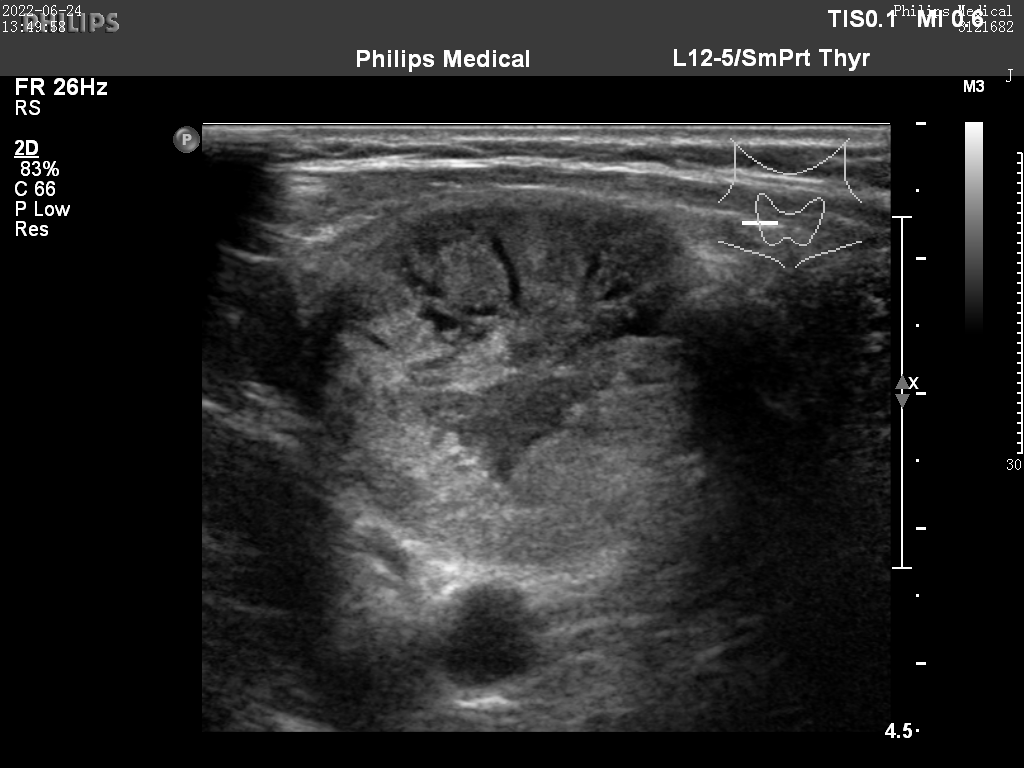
Neck ultrasound for thyroid disease.
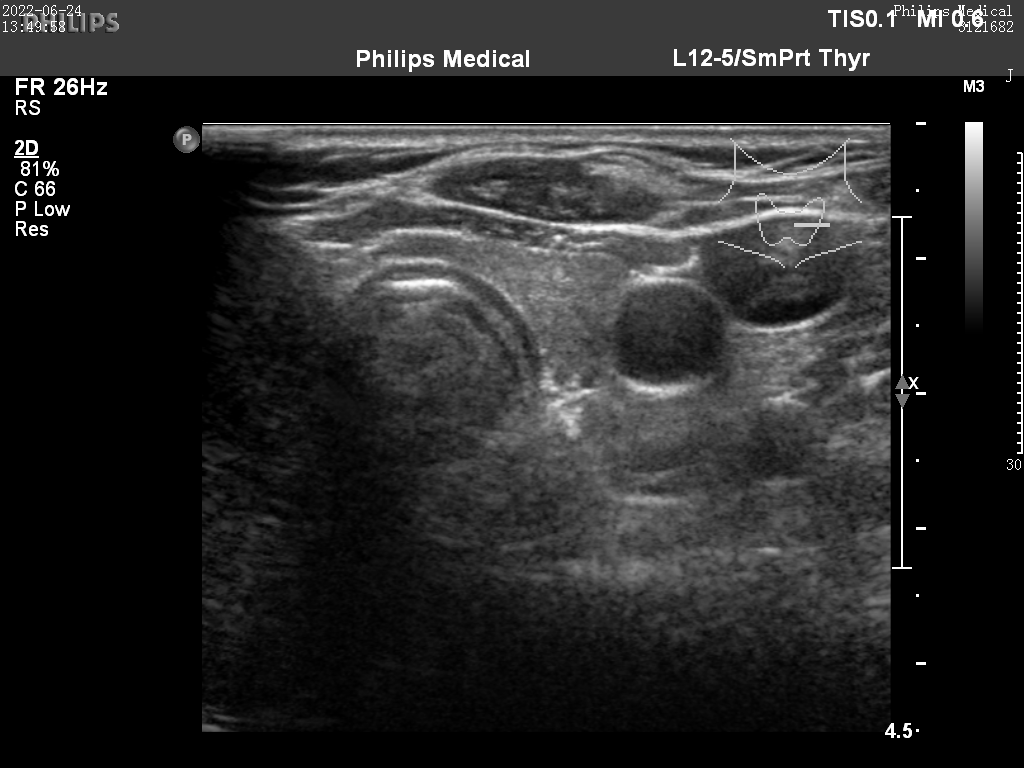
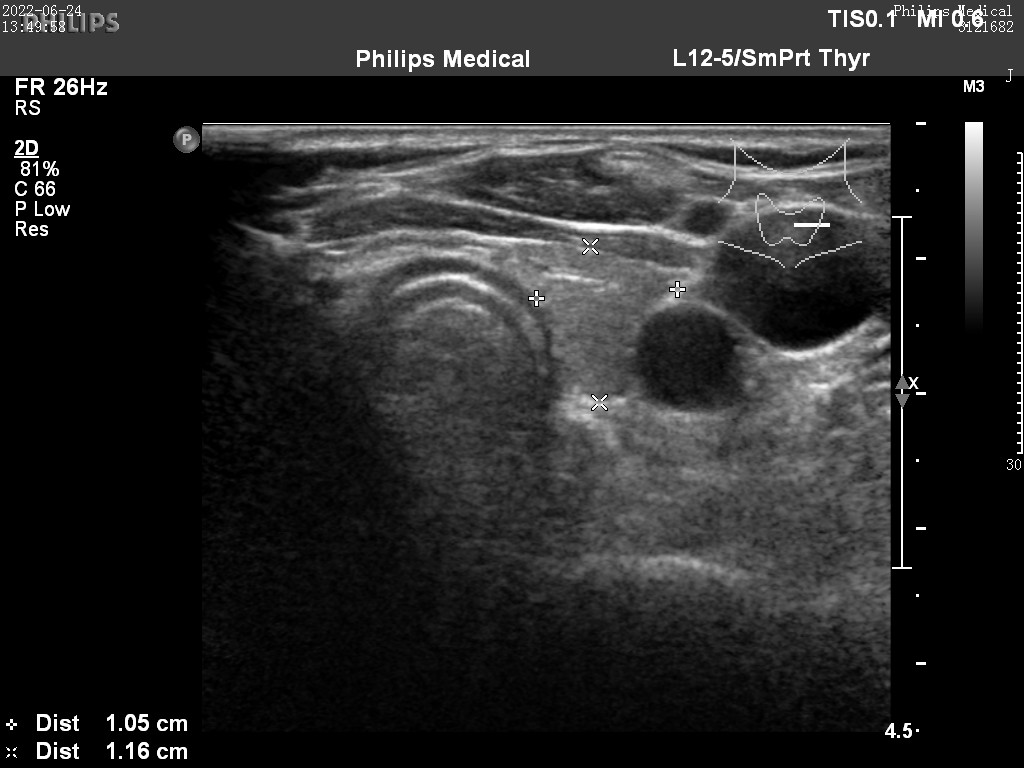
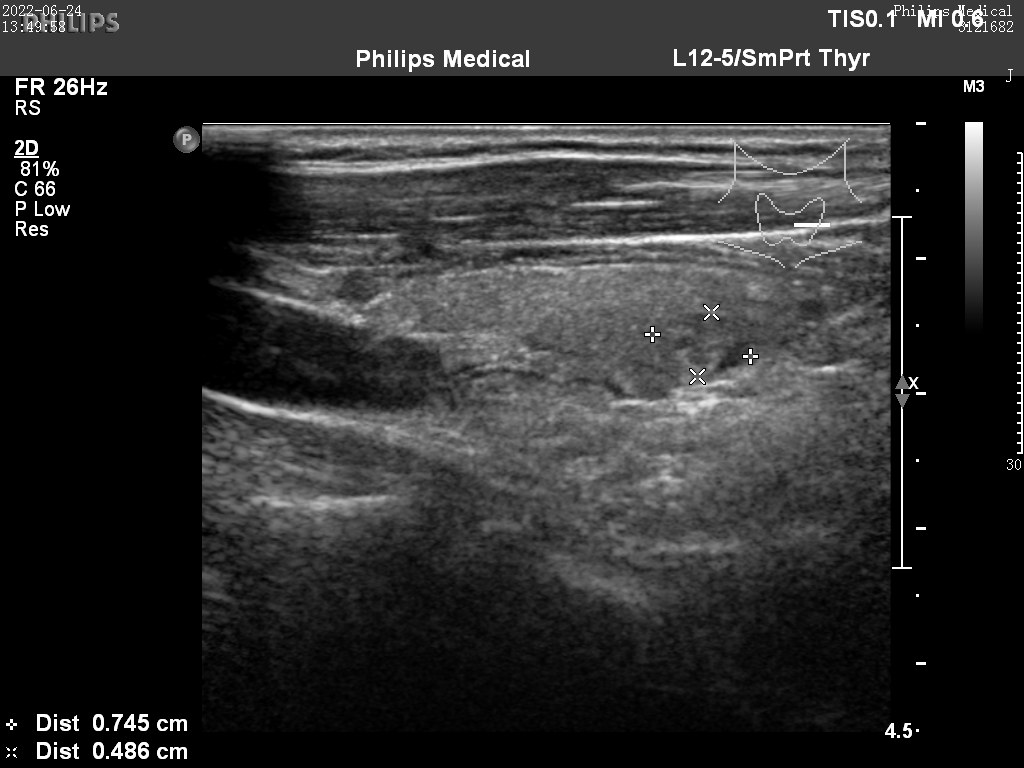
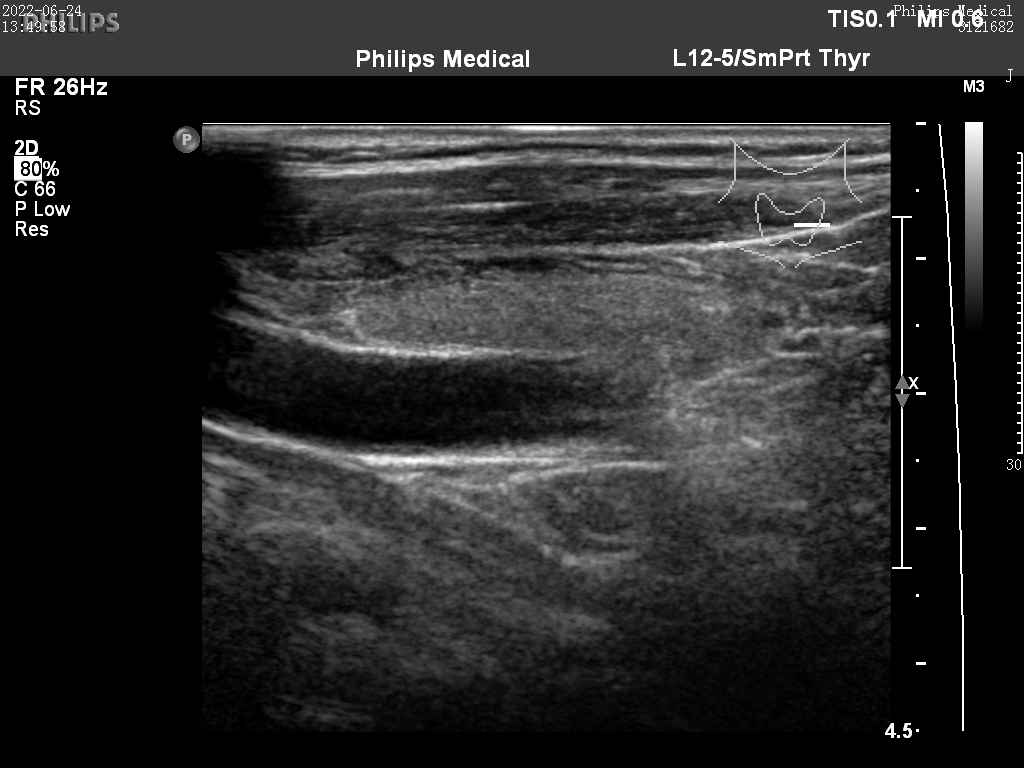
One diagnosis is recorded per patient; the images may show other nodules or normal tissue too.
{"images": [{"image": 1, "mode": "B-mode", "plane": "transverse", "calipers": false}, {"image": 2, "mode": "B-mode", "plane": null, "calipers": false}, {"image": 3, "mode": "B-mode", "plane": "transverse", "calipers": true}, {"image": 4, "mode": "B-mode", "plane": null, "calipers": true}, {"image": 5, "mode": "B-mode", "plane": null, "calipers": false}], "surgical_pathology": "malignant"}